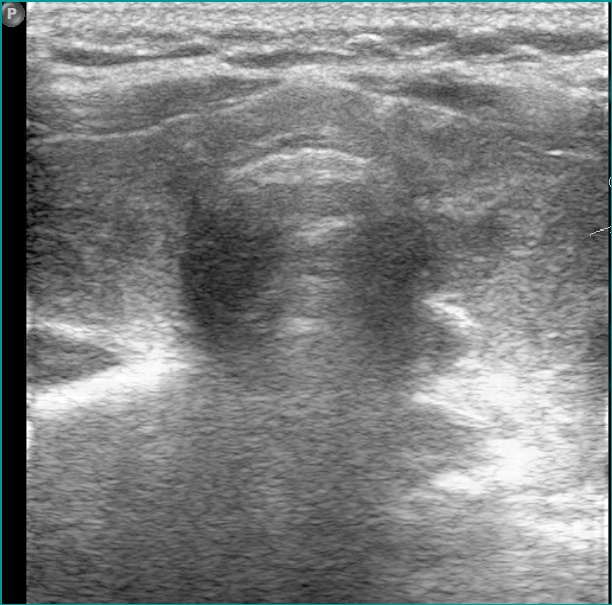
Neck ultrasound for thyroid disease.
Image 1: Grey-scale, transverse.
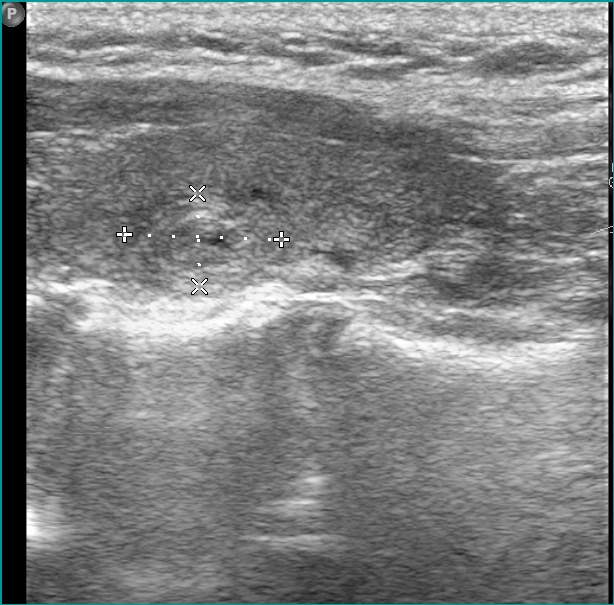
Image 2: Grey-scale, with calipers.
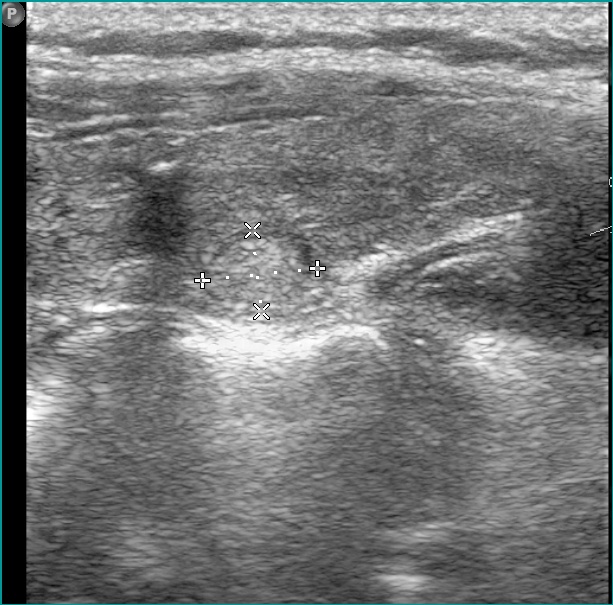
Image 3: Grey-scale, with calipers.
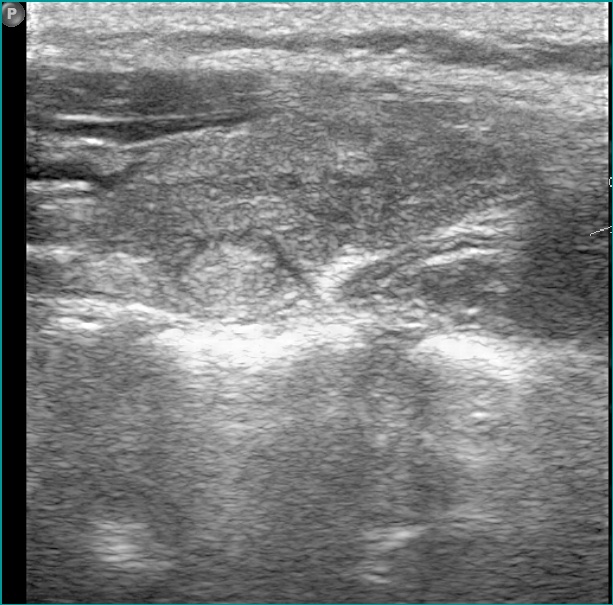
Image 4: Grey-scale.
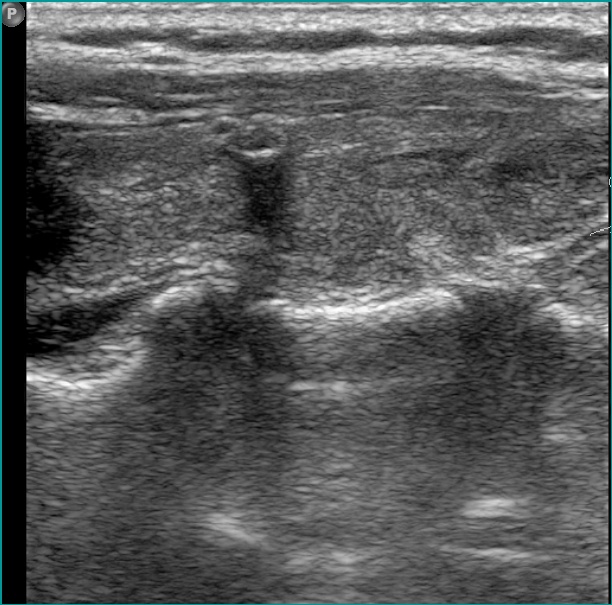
Image 5: Grey-scale.
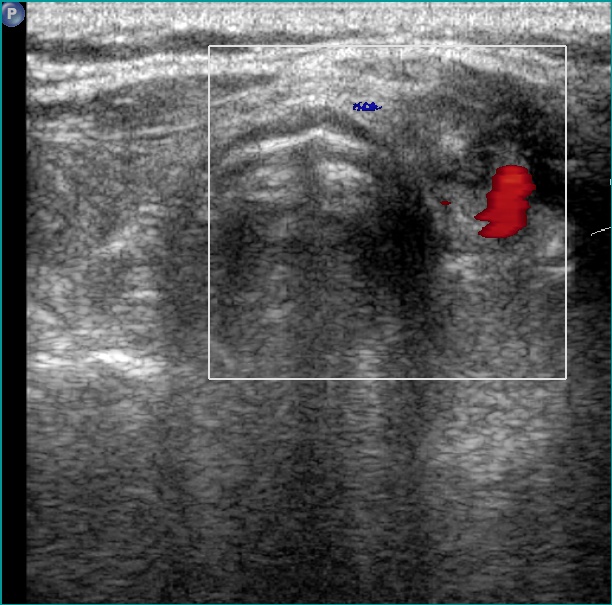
Image 6: Doppler mode.
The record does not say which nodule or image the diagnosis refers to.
The patient had thyroid surgery, and histology showed a malignant tumour.